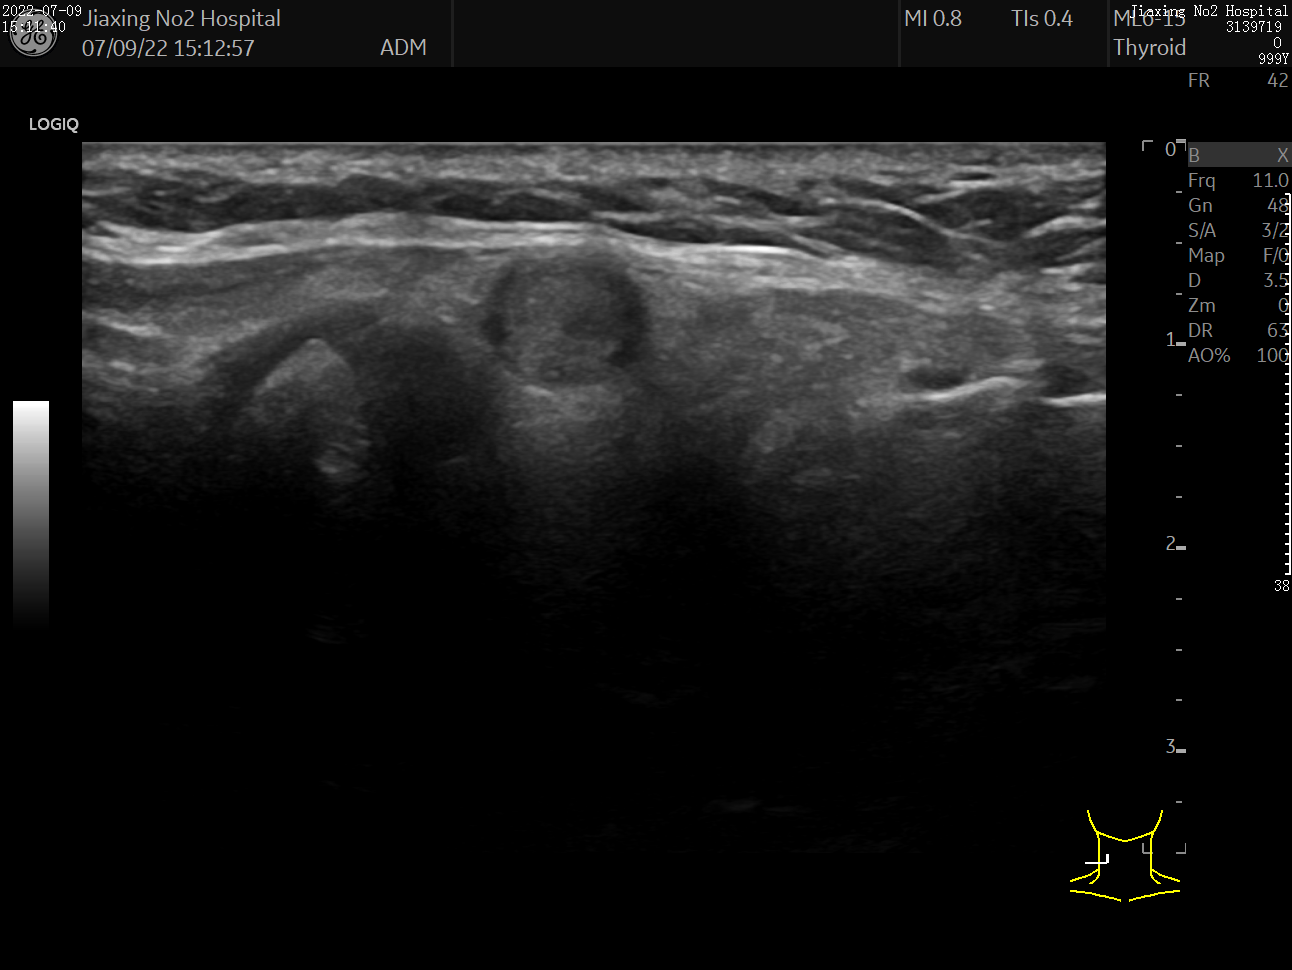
Thyroid and neck sonography.
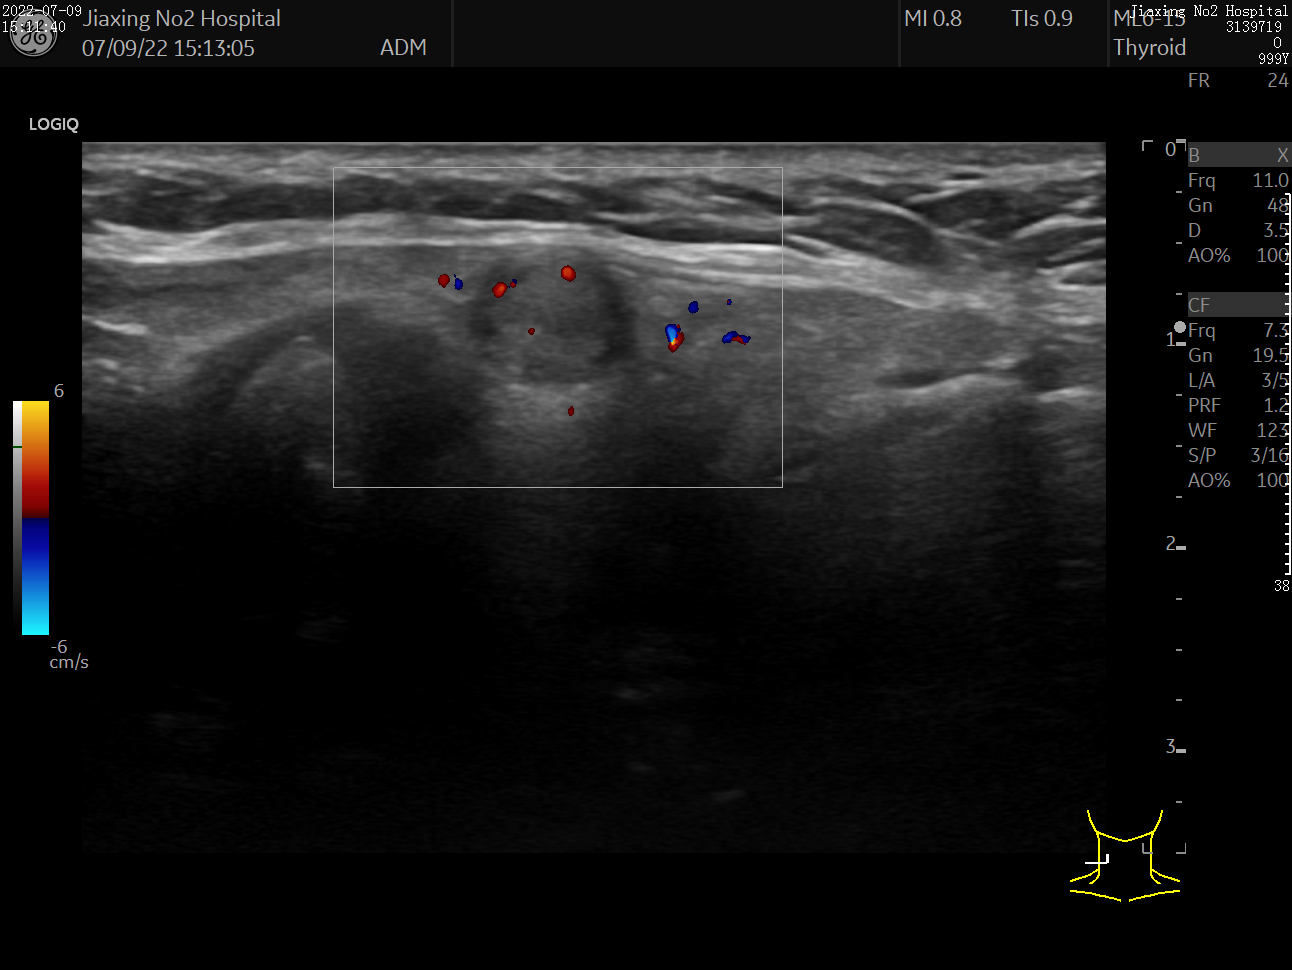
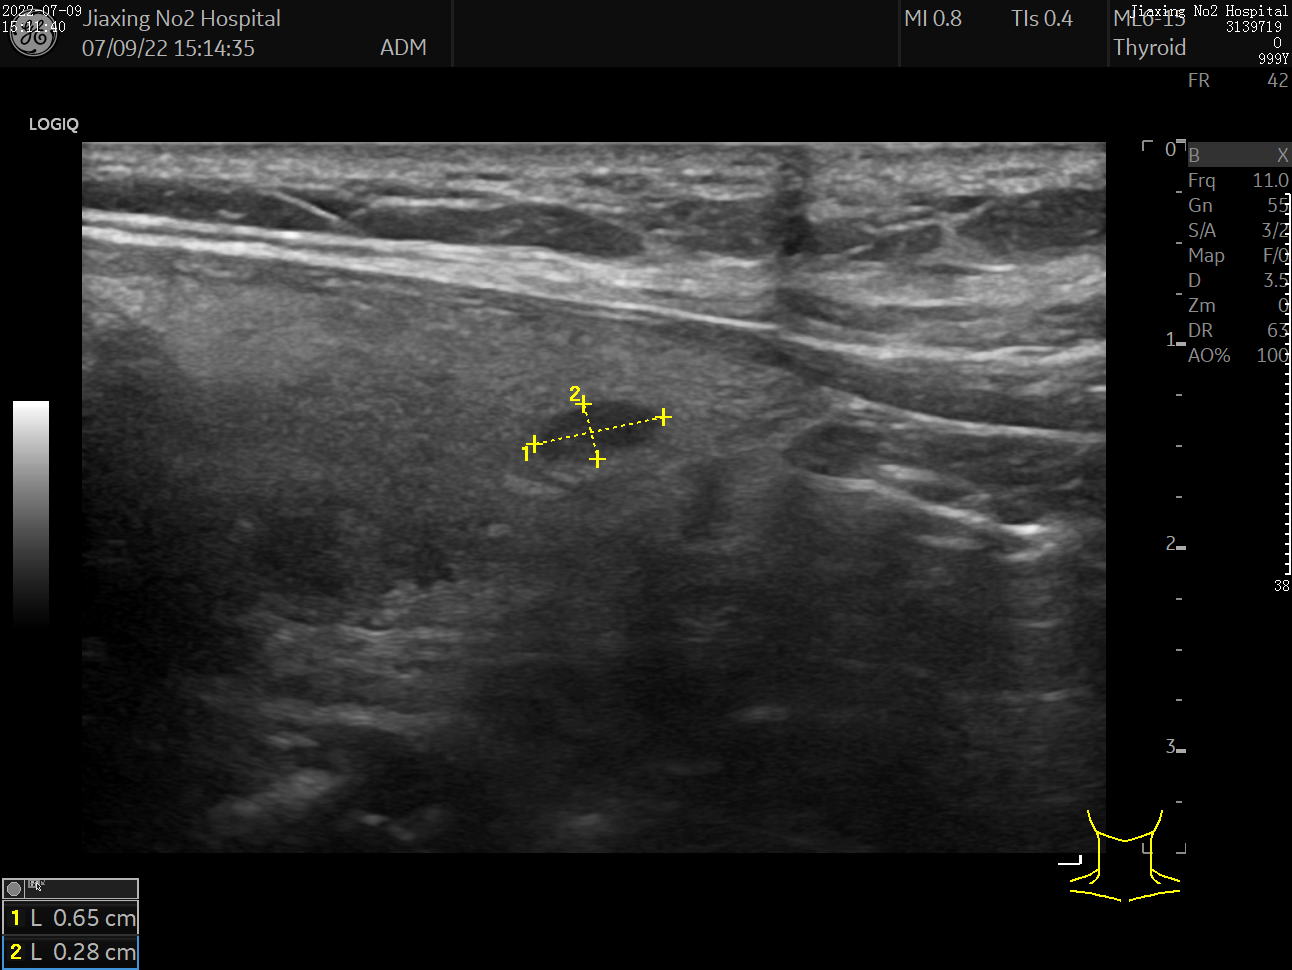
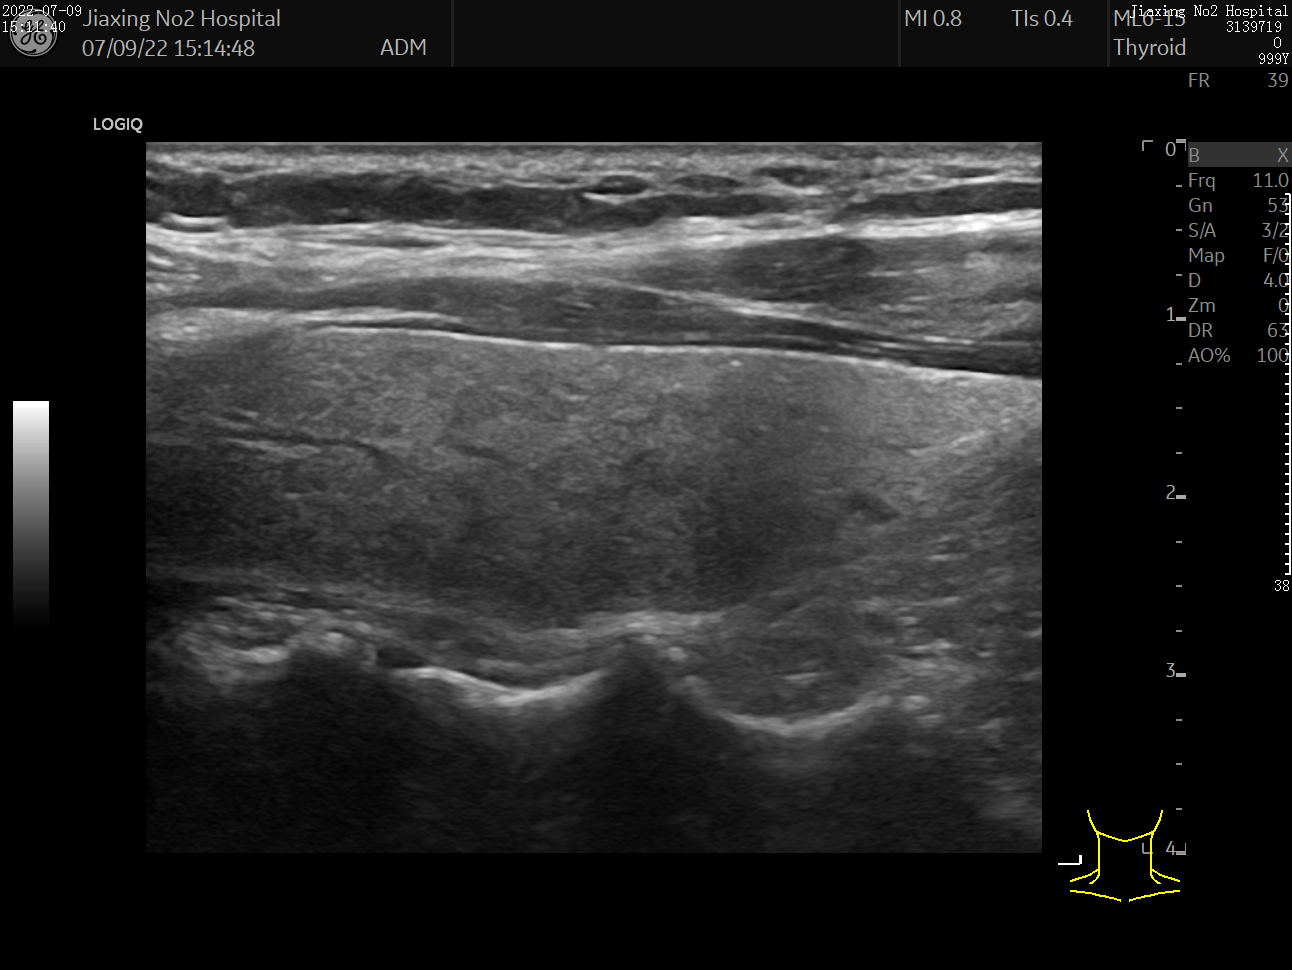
Grey-scale: images 1, 3 and 4. Colour Doppler: image 2. Transverse: image 1. Longitudinal: images 3 and 4. Calipers on image 3.
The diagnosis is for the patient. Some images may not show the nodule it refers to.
Pathology outcome: malignant.